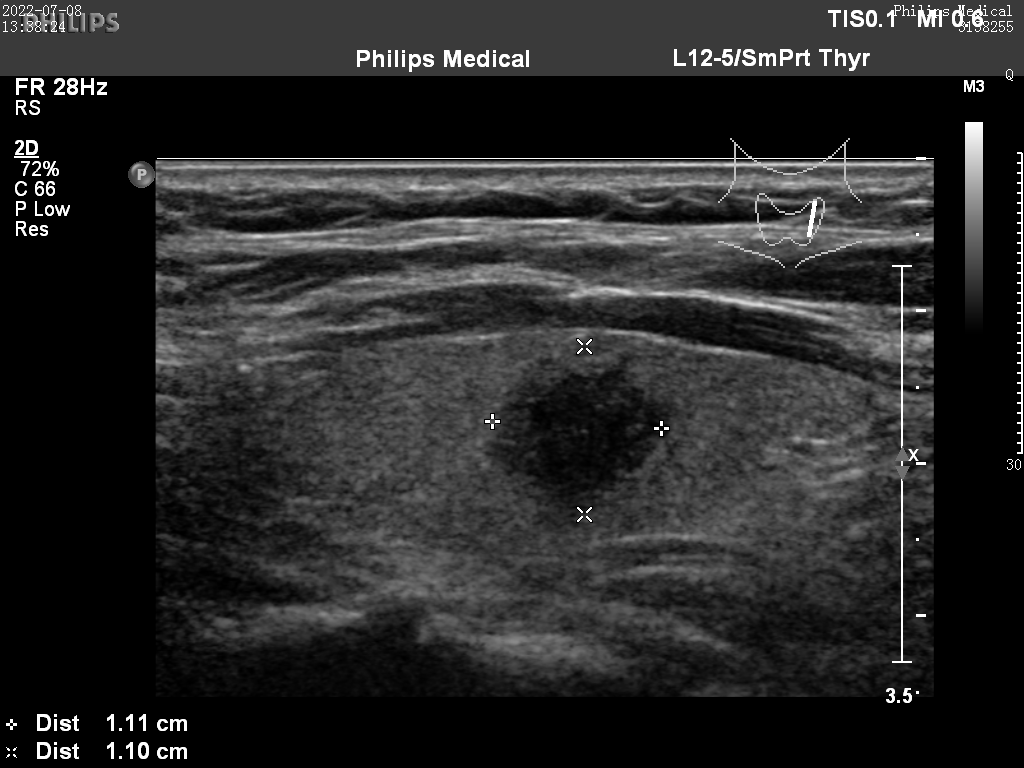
Neck ultrasound for thyroid disease.
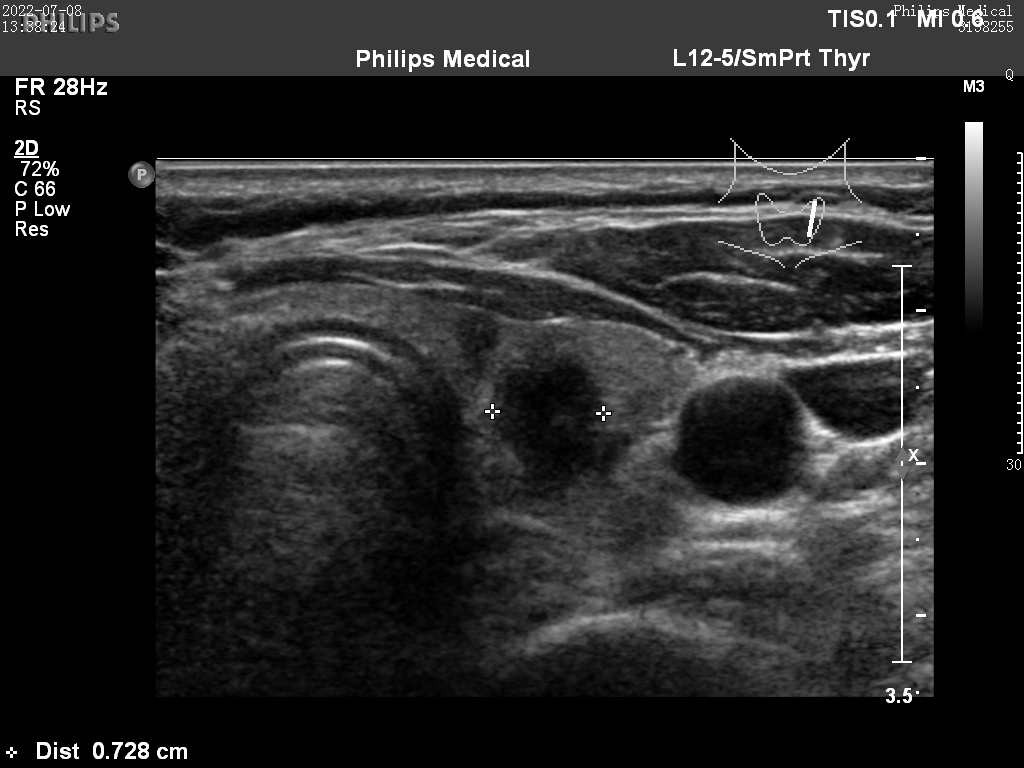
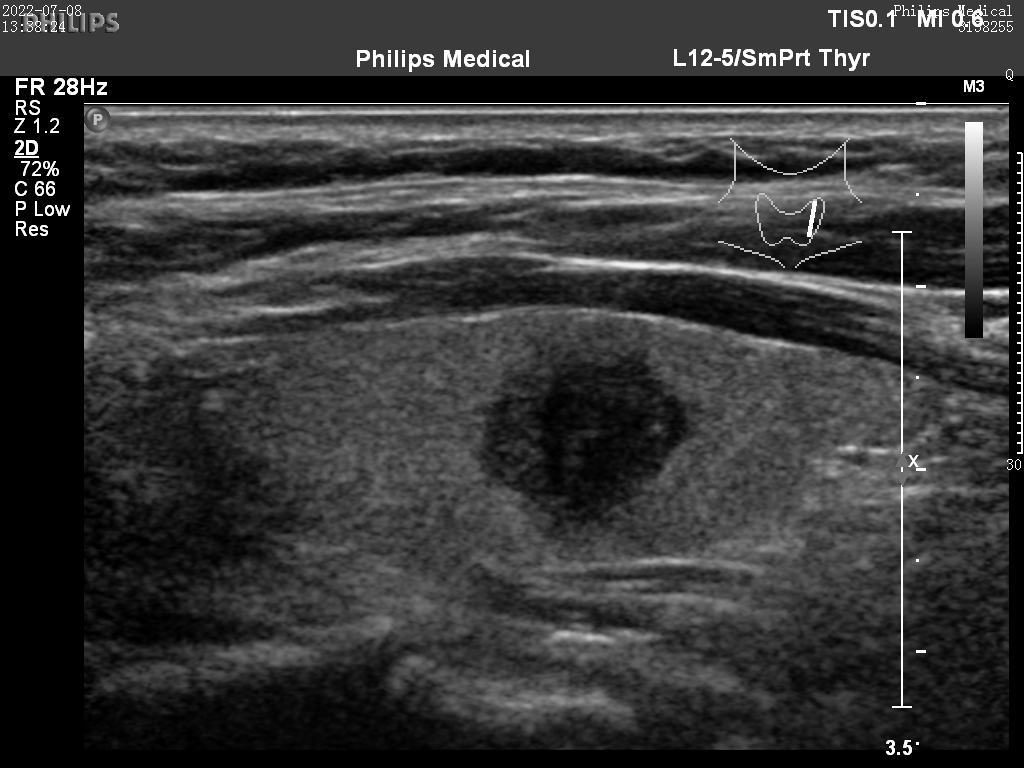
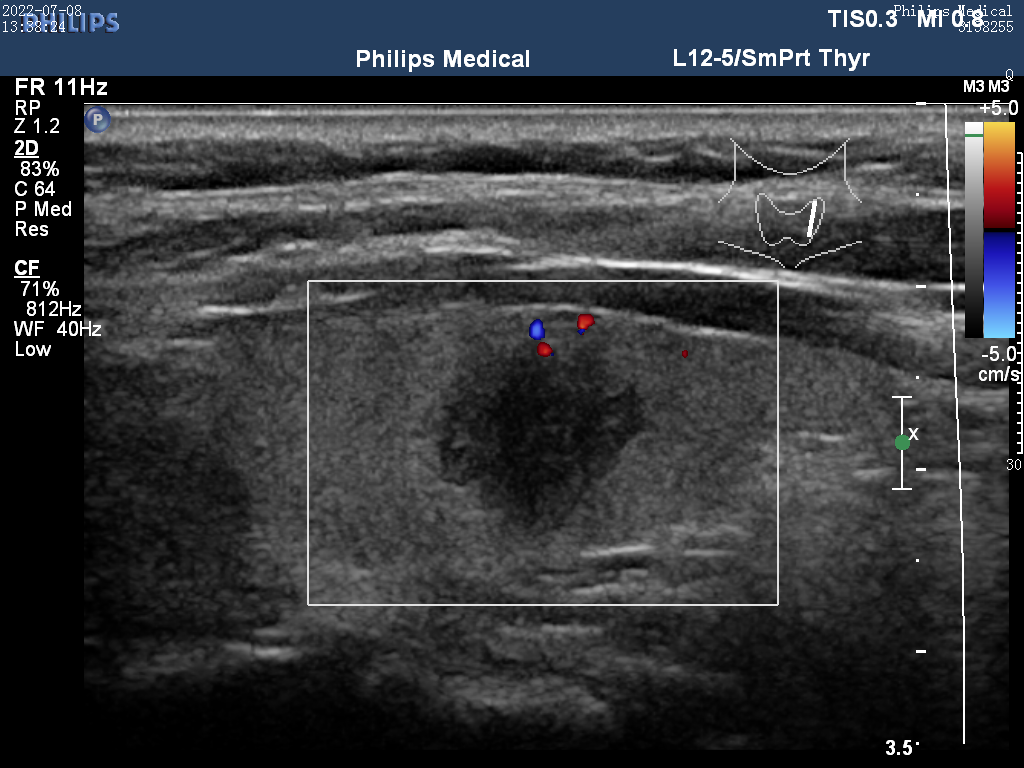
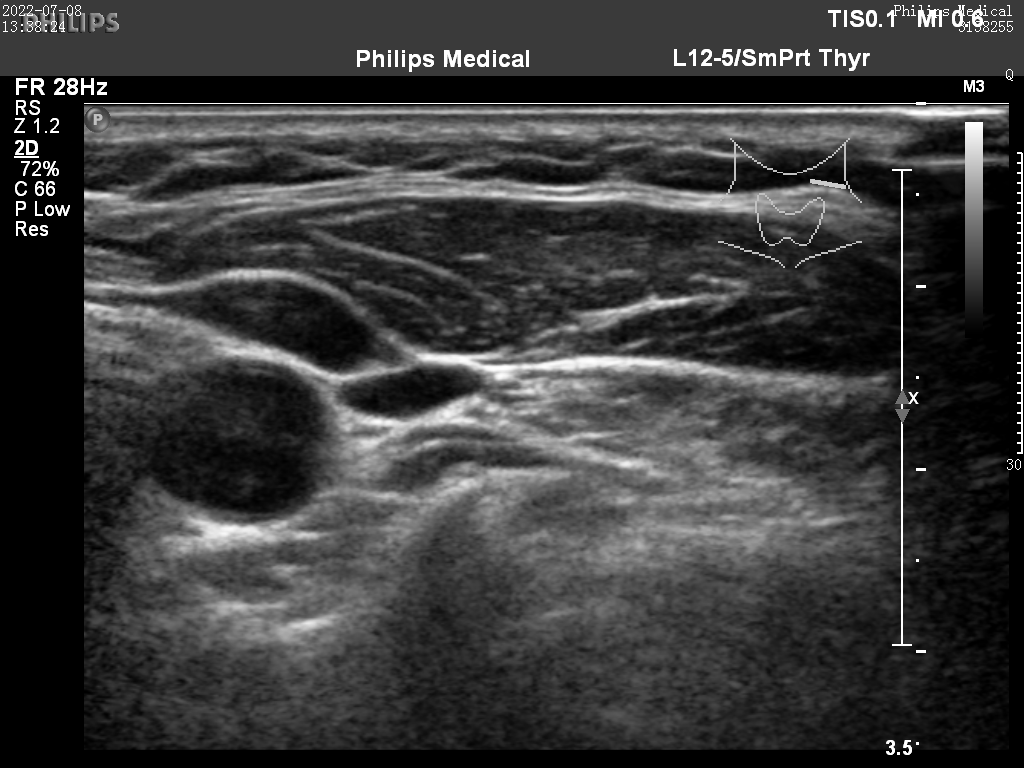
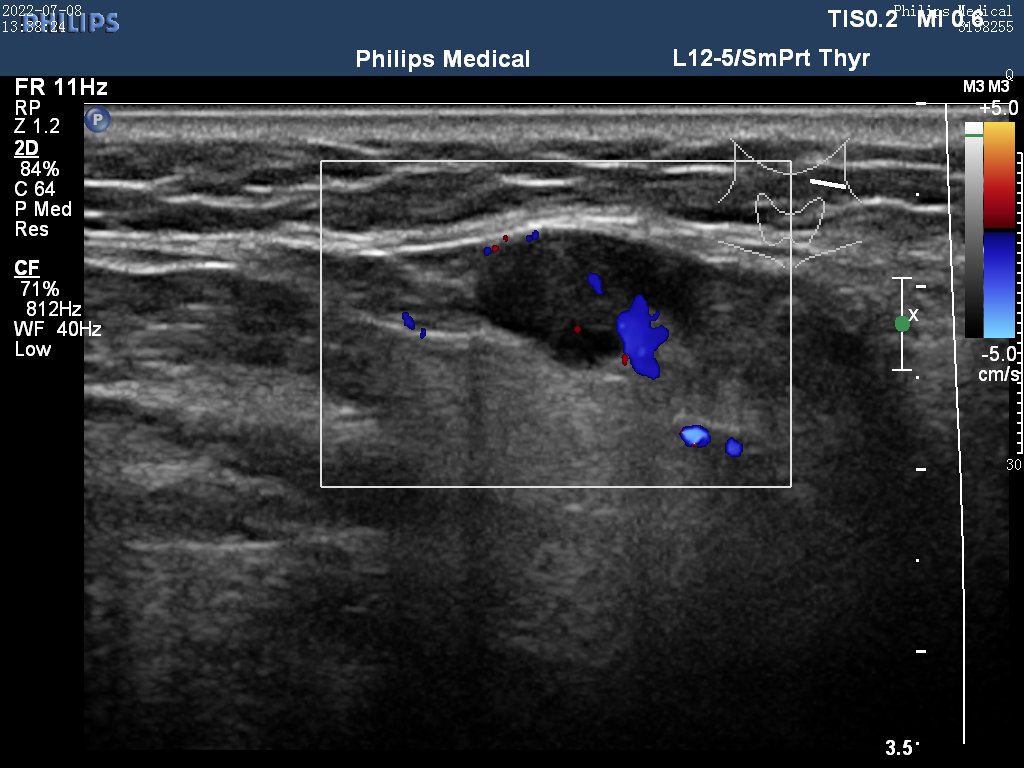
B-mode: images 1, 2, 3 and 5. Colour flow Doppler: images 4 and 6. Longitudinal: images 1 and 3. Calipers on images 1 and 2.
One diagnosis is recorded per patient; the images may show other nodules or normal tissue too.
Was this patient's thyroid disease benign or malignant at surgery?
Pathology after thyroid surgery: malignant.